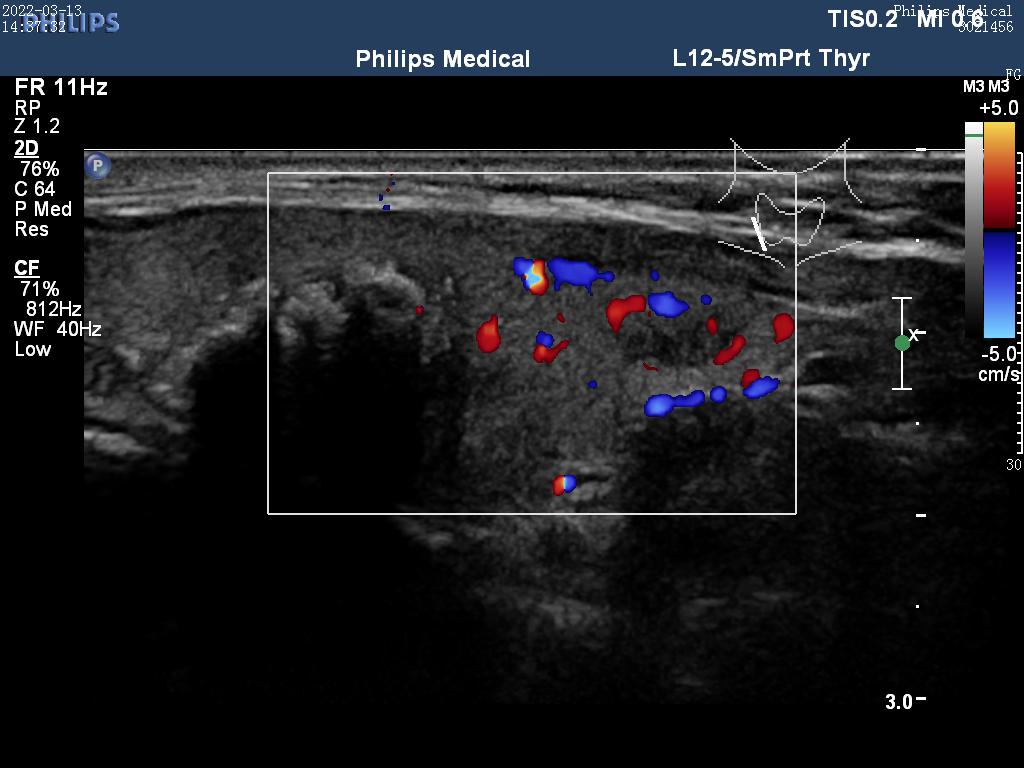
Ultrasound of the thyroid gland.
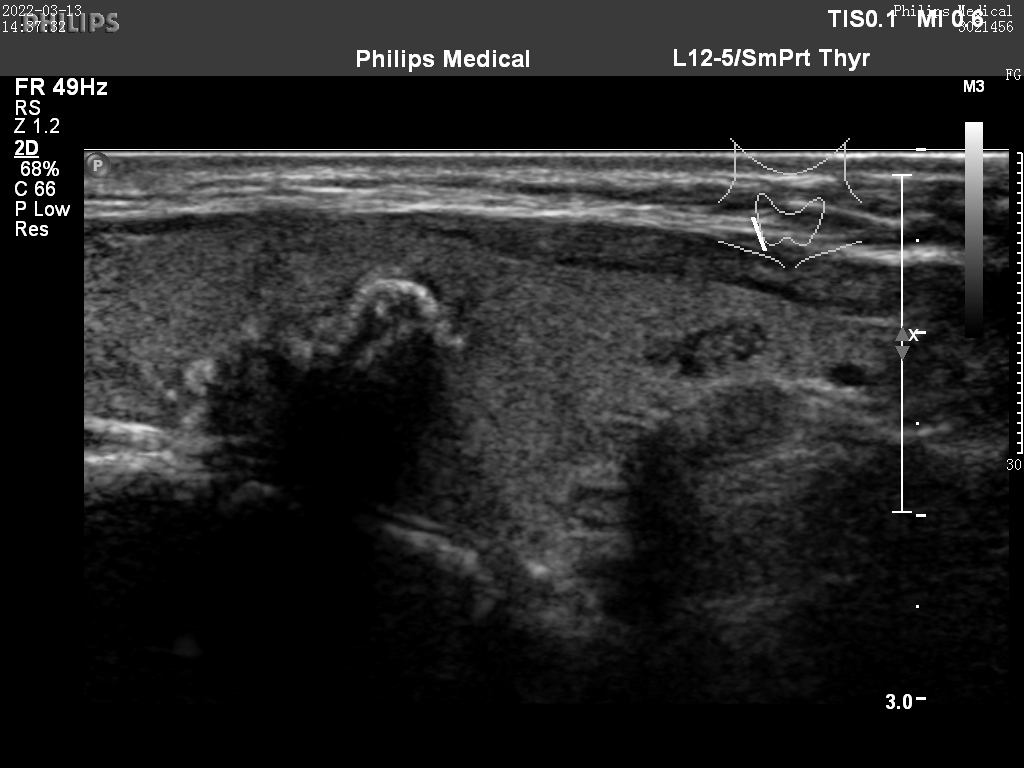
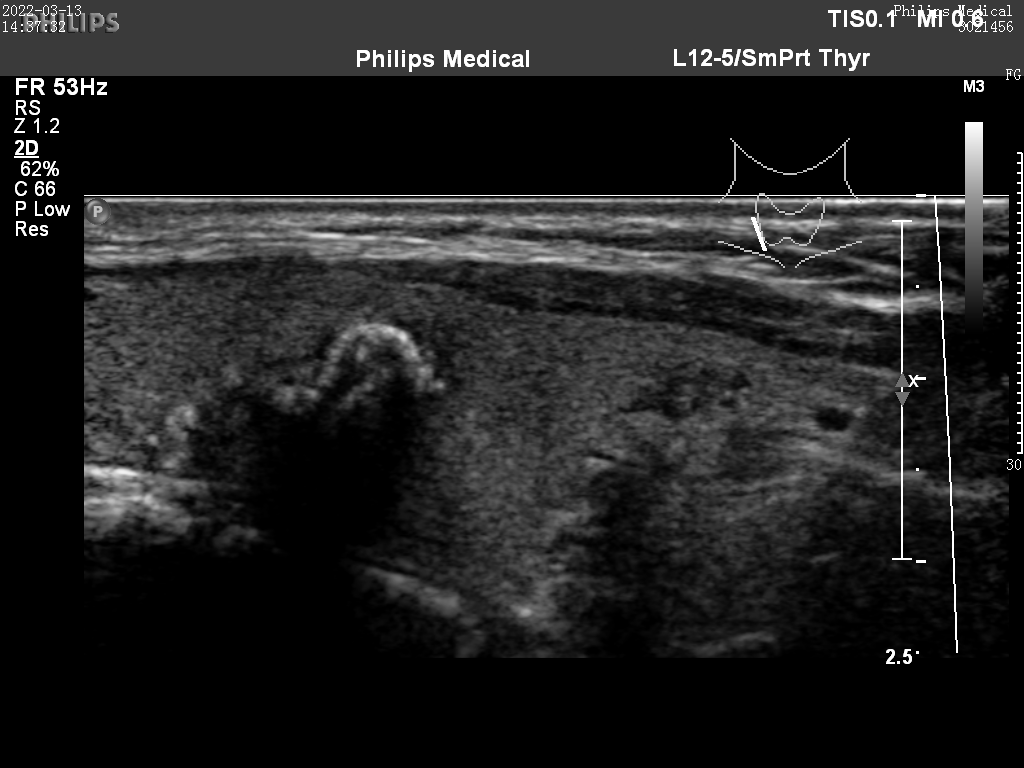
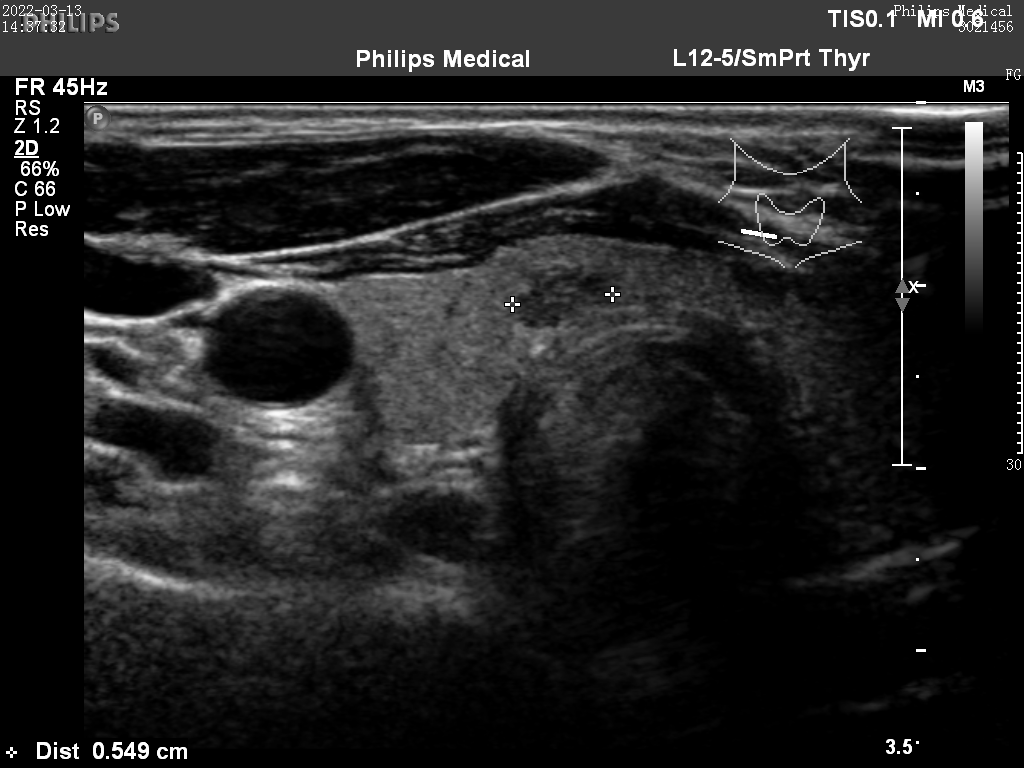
Grey-scale: images 2, 3 and 4. Colour Doppler: image 1. Transverse: image 4. Longitudinal: images 2 and 3. Calipers on image 4.
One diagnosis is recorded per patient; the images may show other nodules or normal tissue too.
The thyroid tissue removed at surgery was malignant on histology.